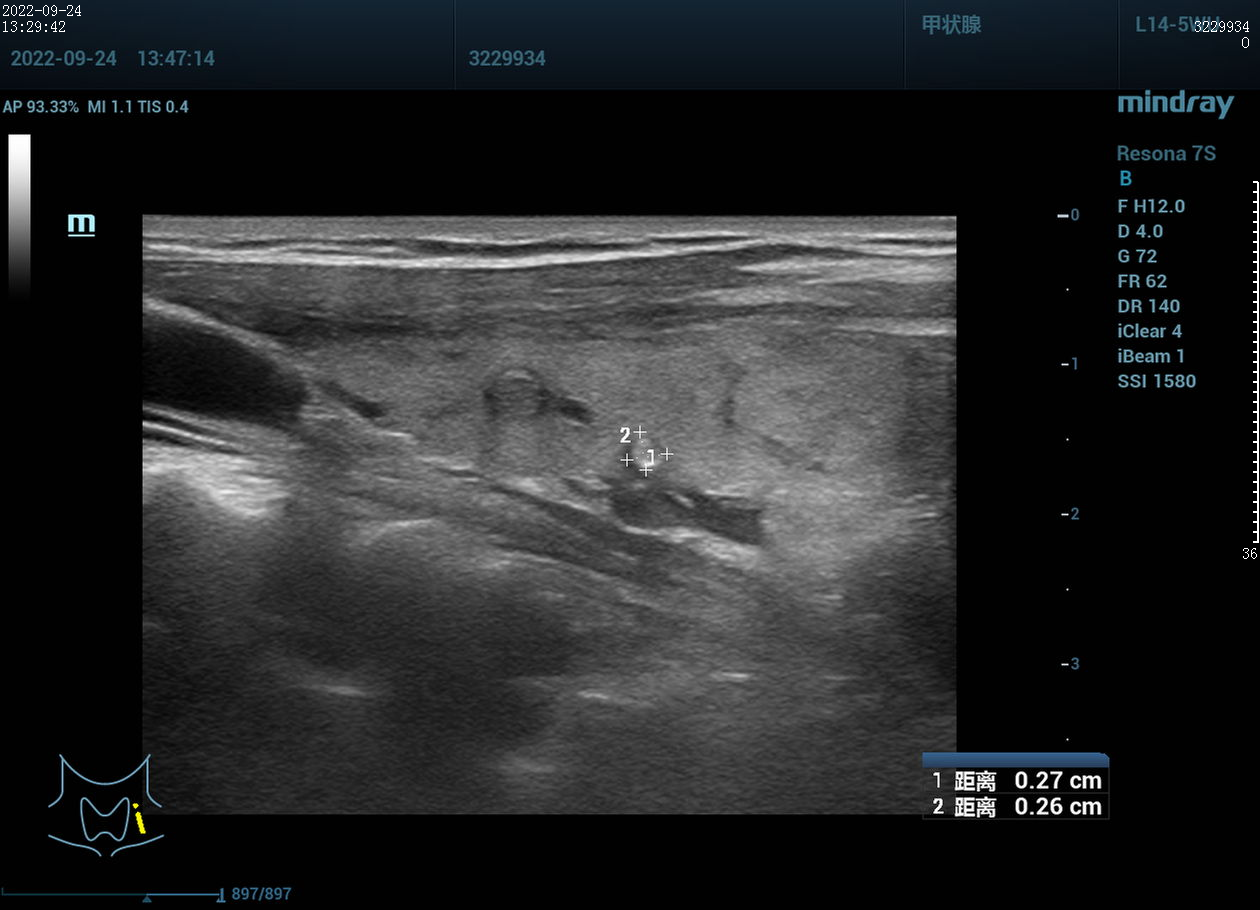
Thyroid and neck sonography.
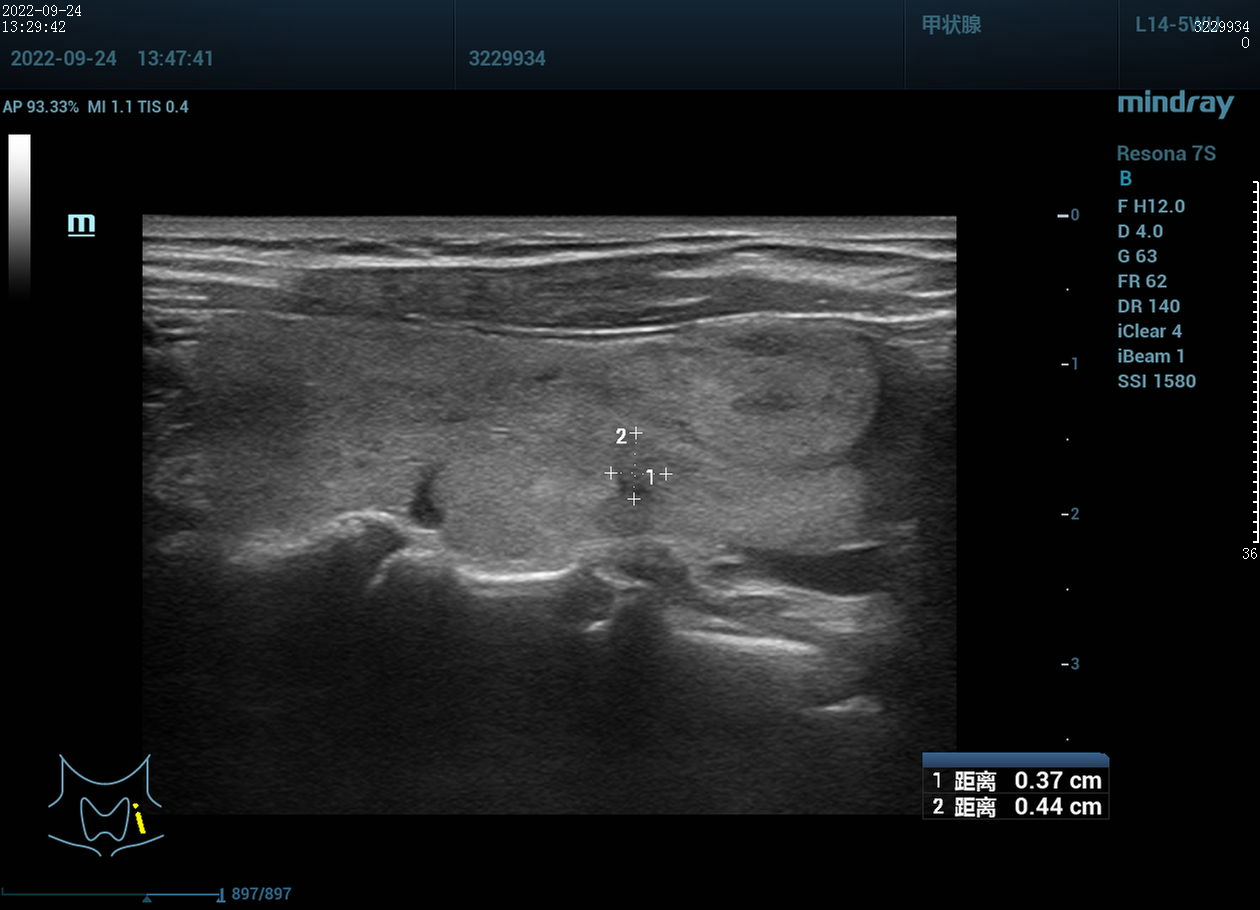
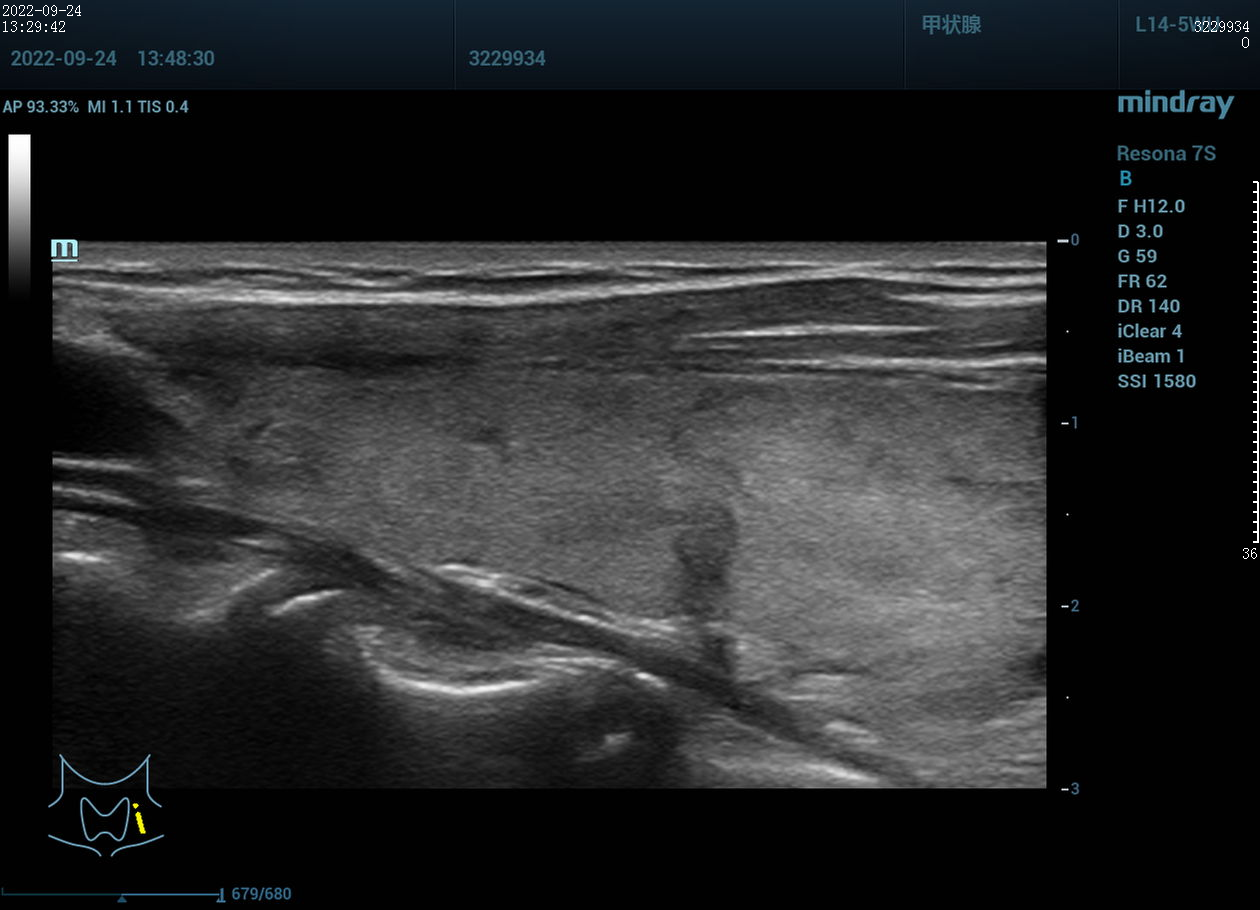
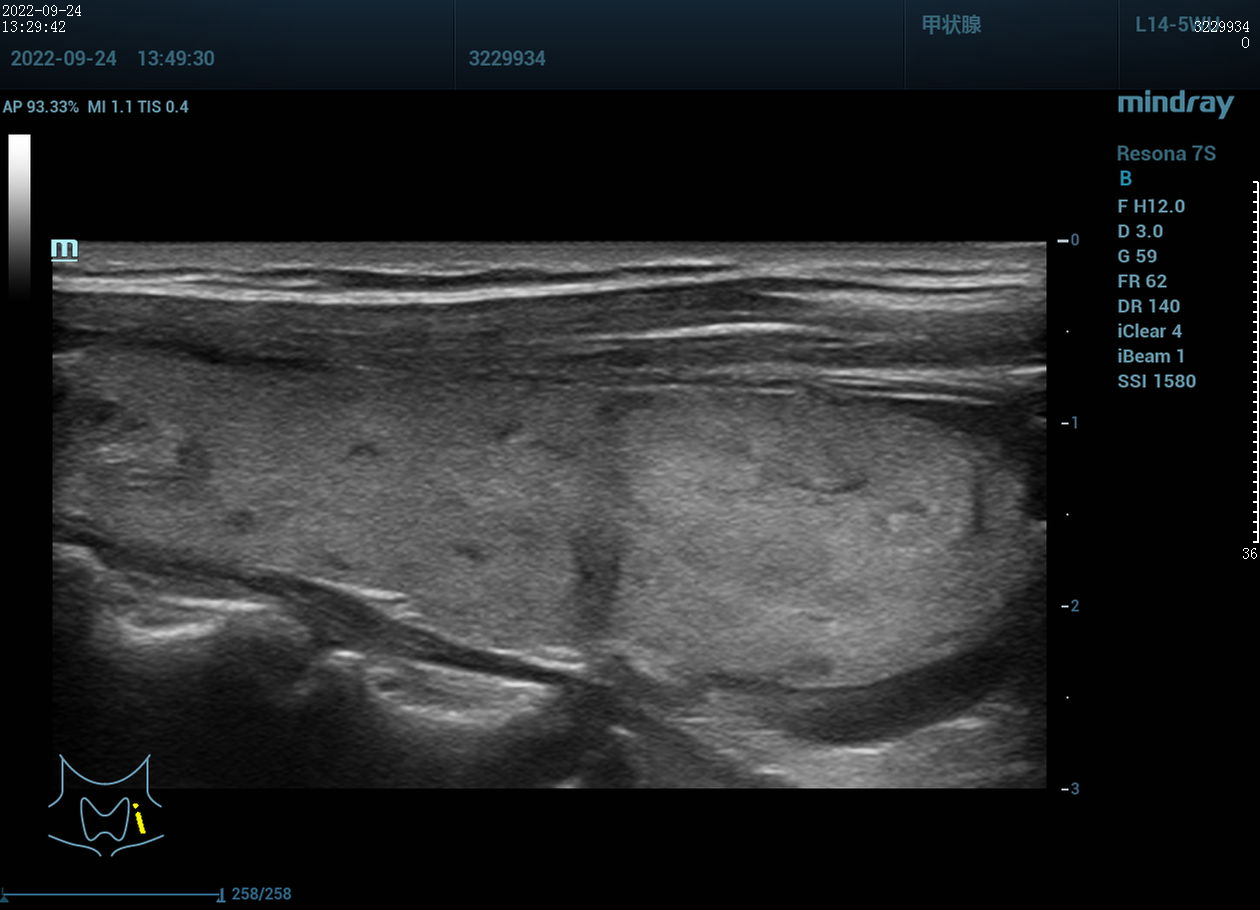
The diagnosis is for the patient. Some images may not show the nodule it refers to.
{"images": [{"image": 1, "mode": "B-mode", "plane": null, "calipers": true}, {"image": 2, "mode": "B-mode", "plane": null, "calipers": true}, {"image": 3, "mode": "B-mode", "plane": "longitudinal", "calipers": false}, {"image": 4, "mode": "B-mode", "plane": "longitudinal", "calipers": false}], "surgical_pathology": "malignant"}